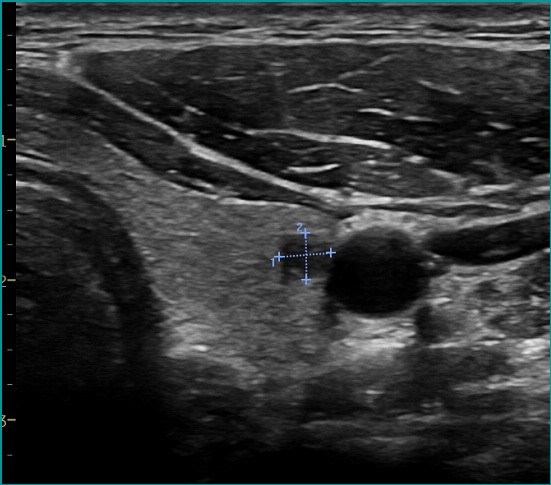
Thyroid and neck sonography.
Image 1: Grey-scale, transverse, with calipers.
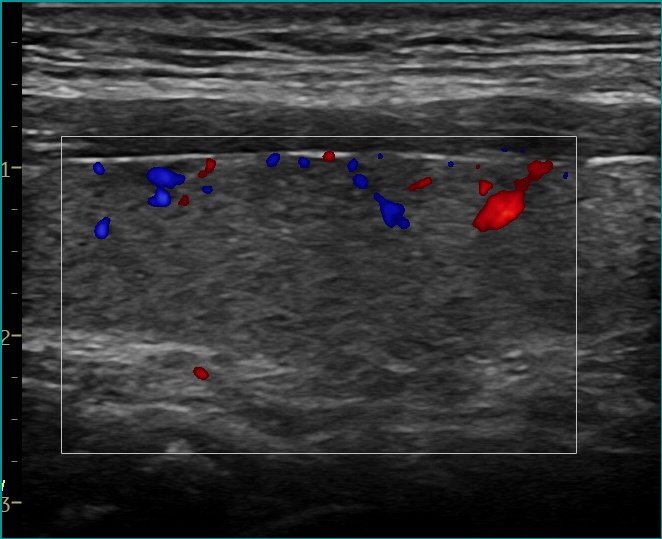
Image 2: Colour flow Doppler, longitudinal.
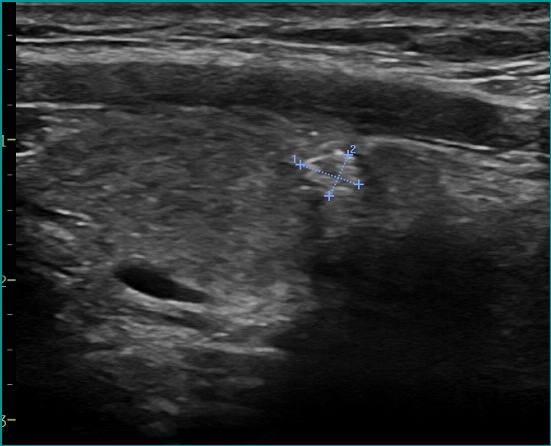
Image 3: Grey-scale, with calipers.
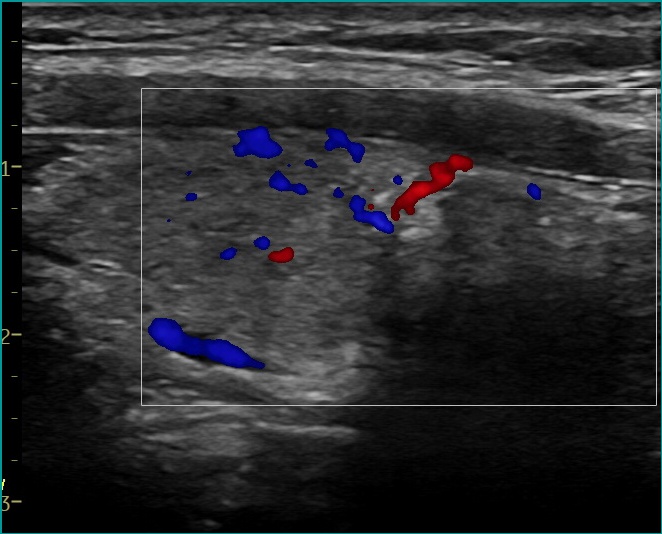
Image 4: Colour flow Doppler.
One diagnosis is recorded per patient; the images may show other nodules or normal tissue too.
Histology (surgical specimen): benign.